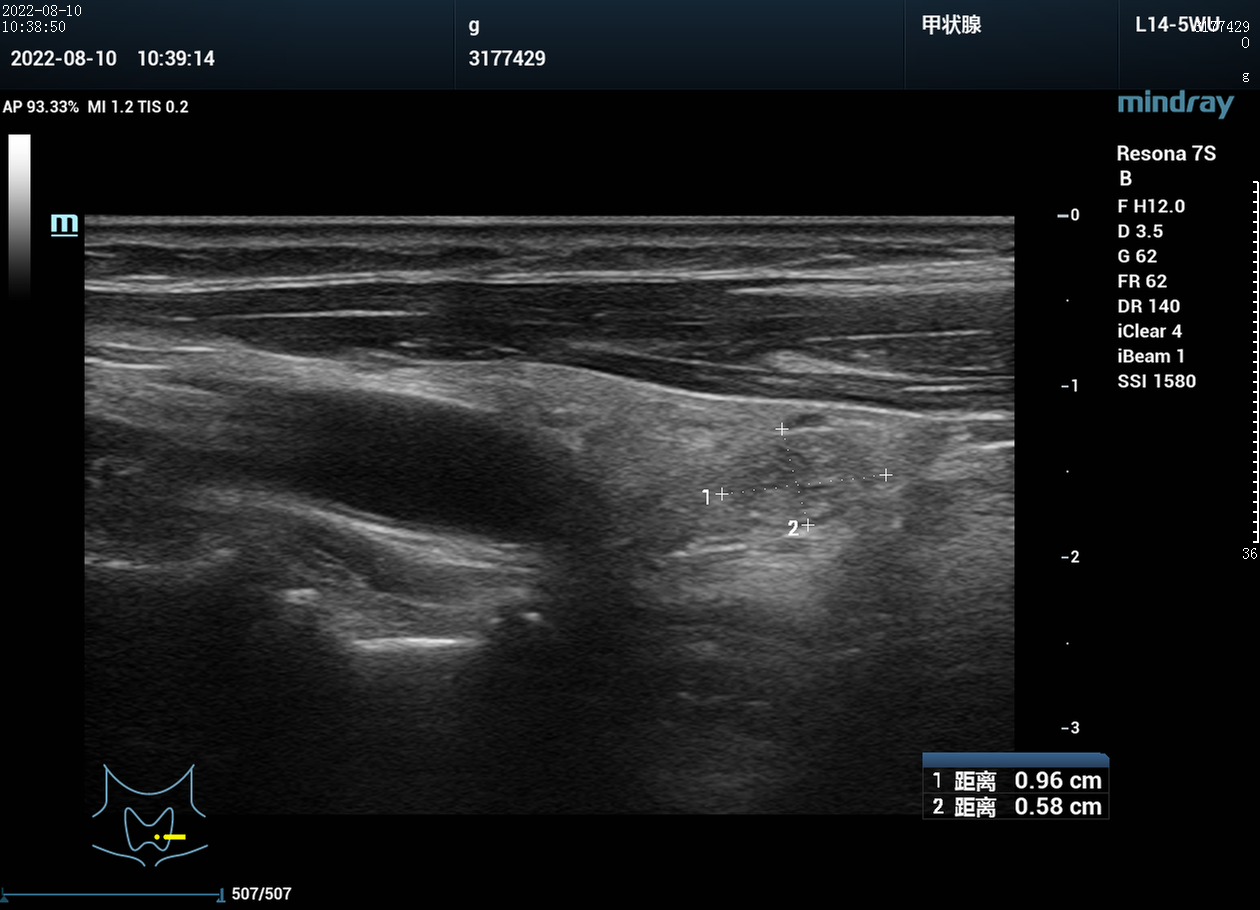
Thyroid and neck sonography.
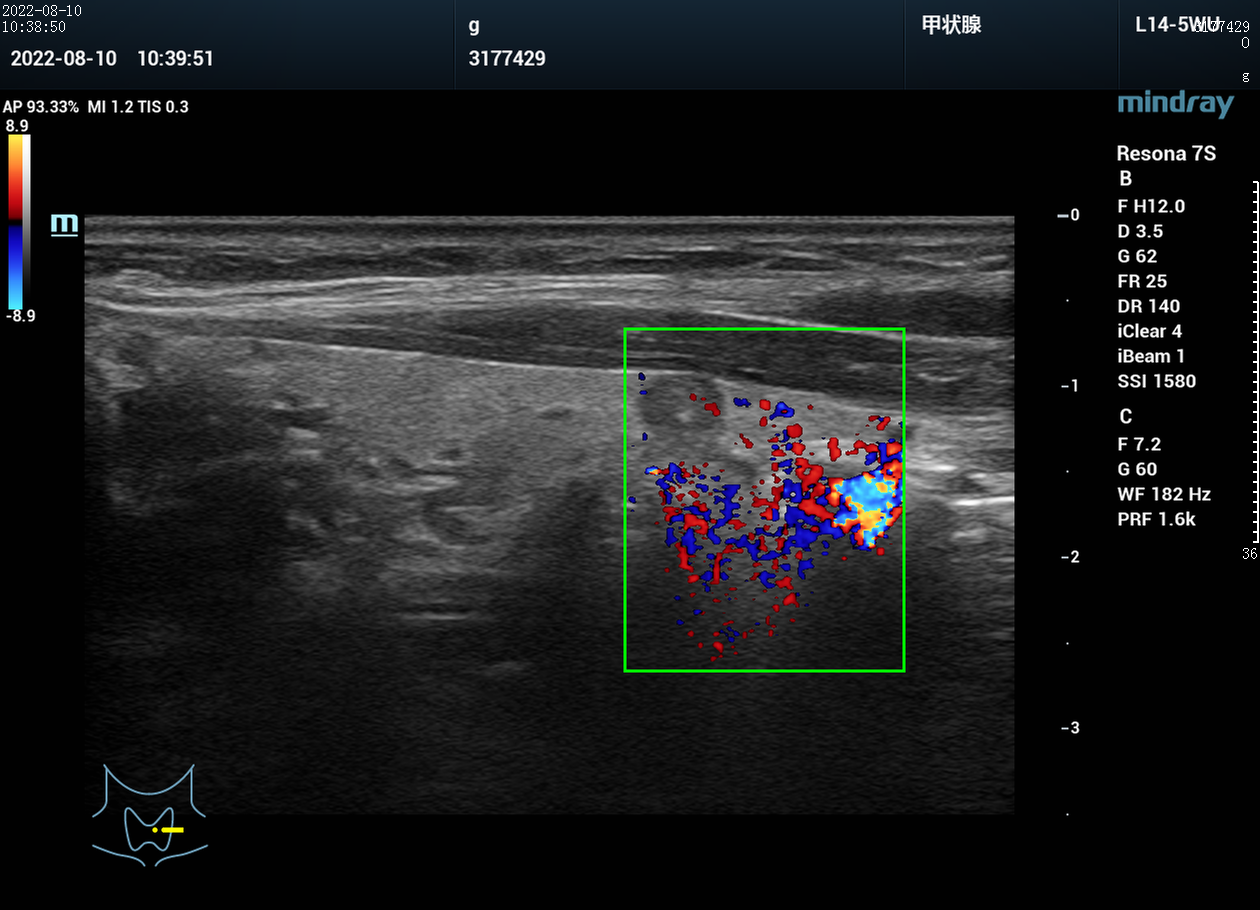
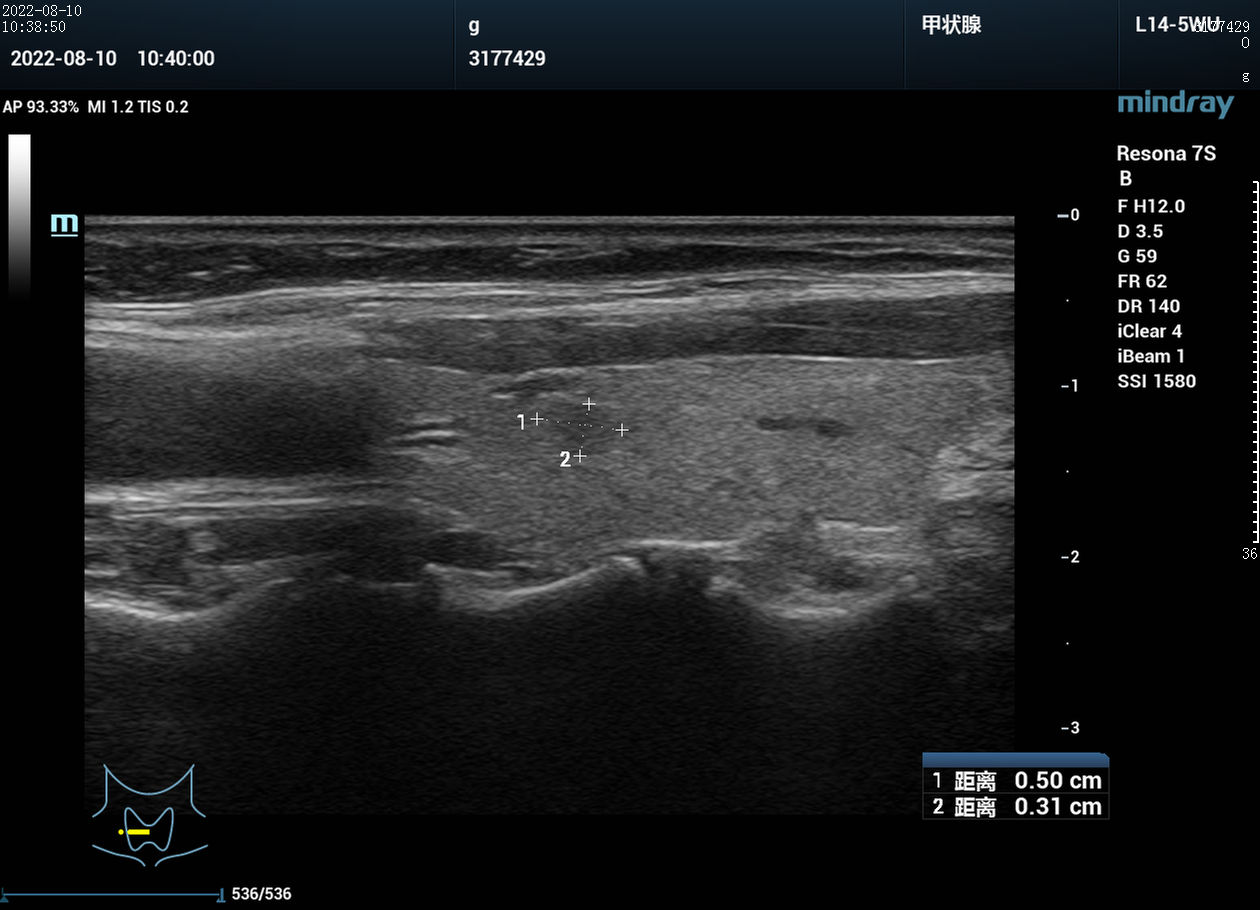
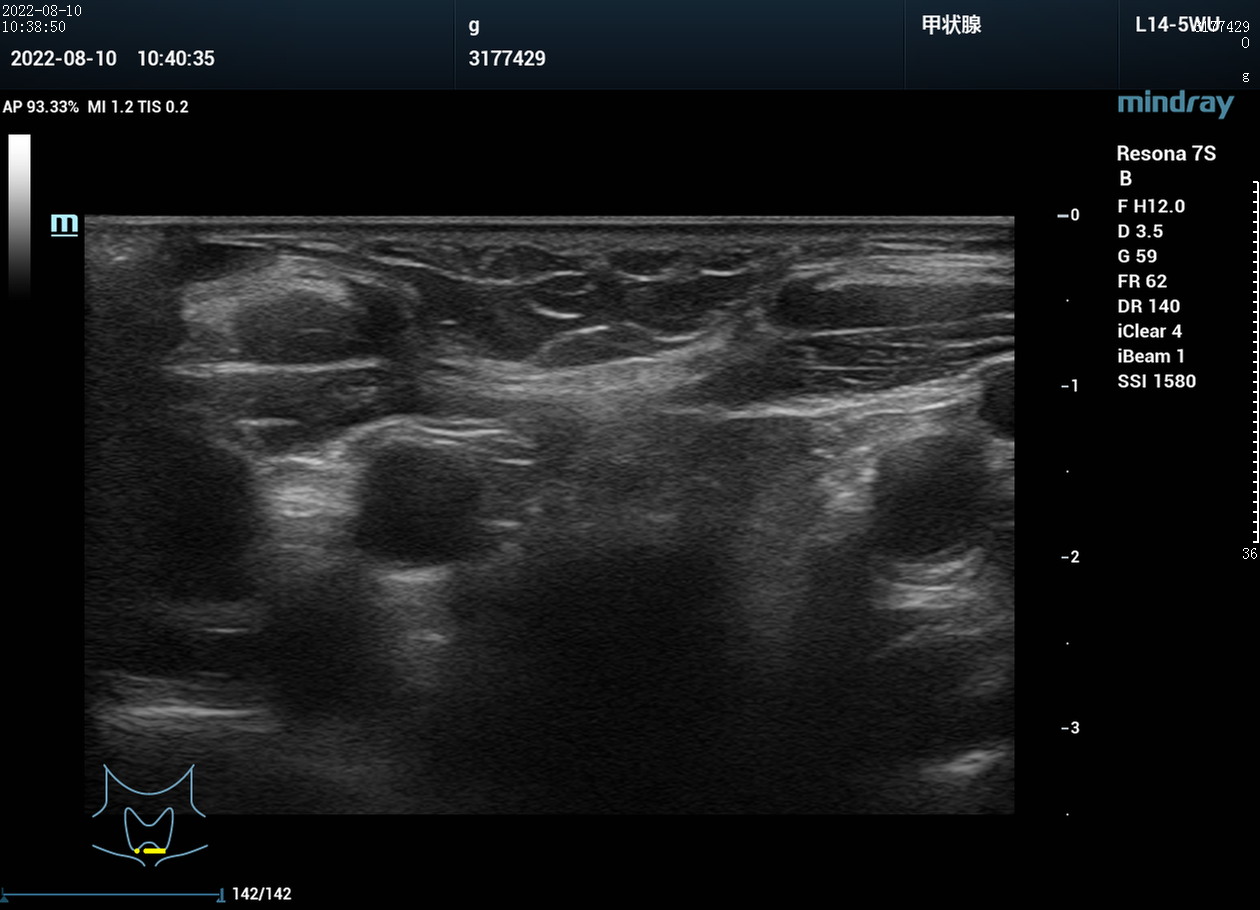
Grey-scale: images 1, 3 and 4. Colour Doppler: image 2. Transverse: image 4. Calipers are placed on images 1 and 3.
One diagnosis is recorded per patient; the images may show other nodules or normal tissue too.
Postoperative pathology: malignant.